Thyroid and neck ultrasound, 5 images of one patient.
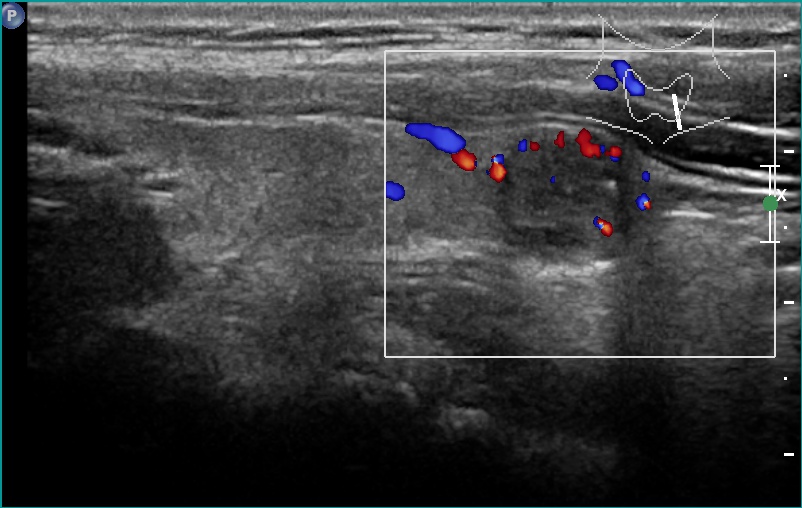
Image 1: Colour flow Doppler.
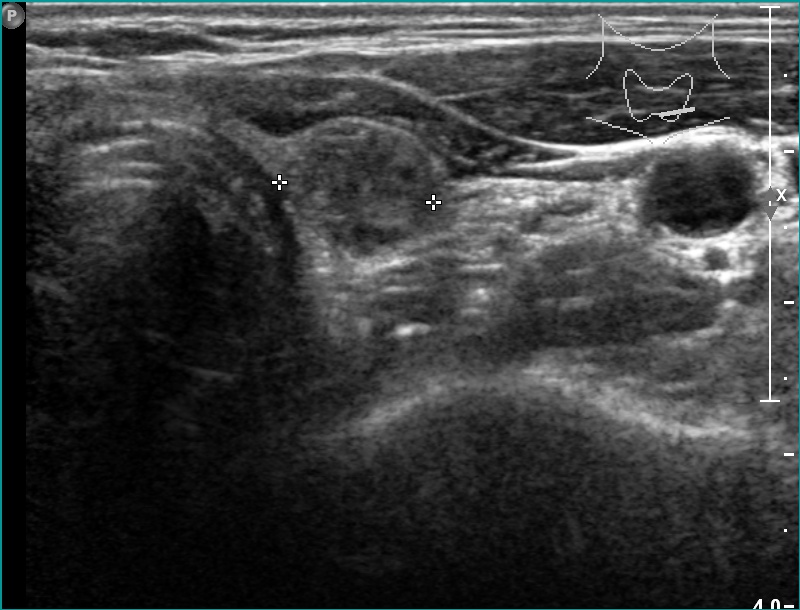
Image 2: B-mode, calipers placed.
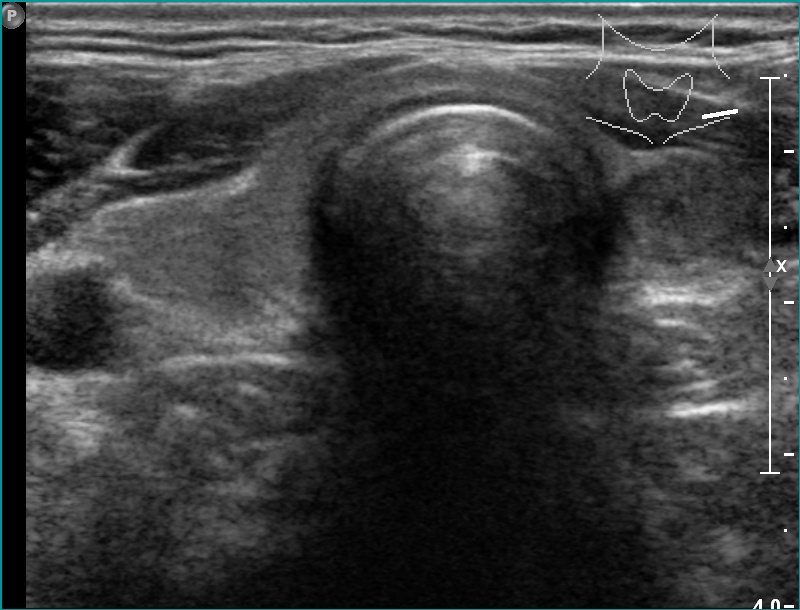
Image 3: B-mode, transverse.
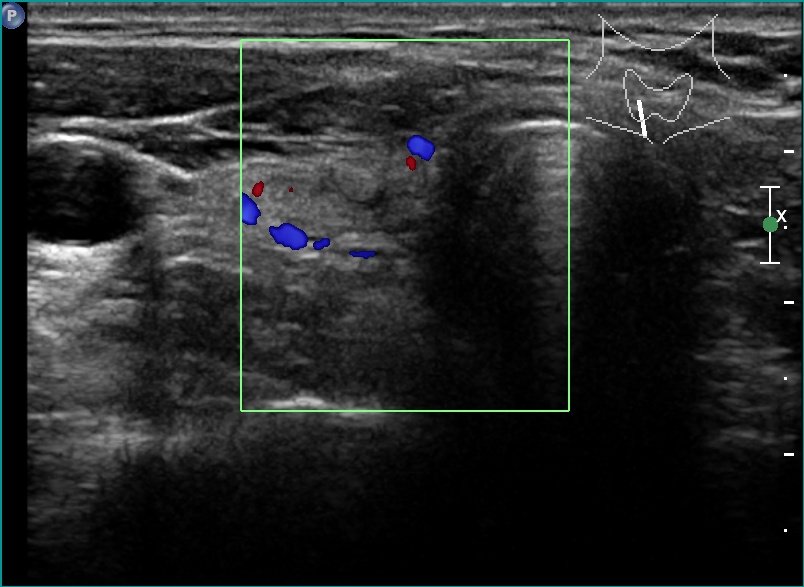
Image 4: Doppler mode.
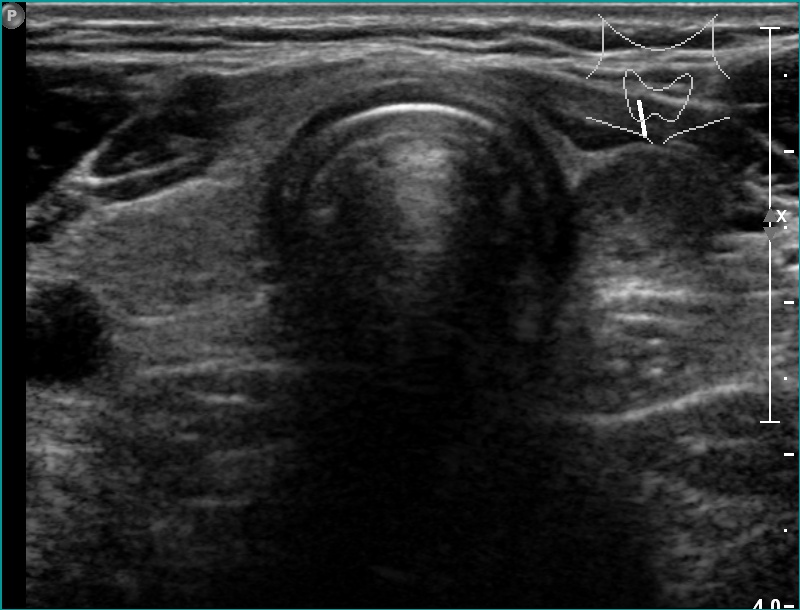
Image 5: B-mode.
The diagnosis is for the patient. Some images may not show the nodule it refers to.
Postoperative pathology: malignant.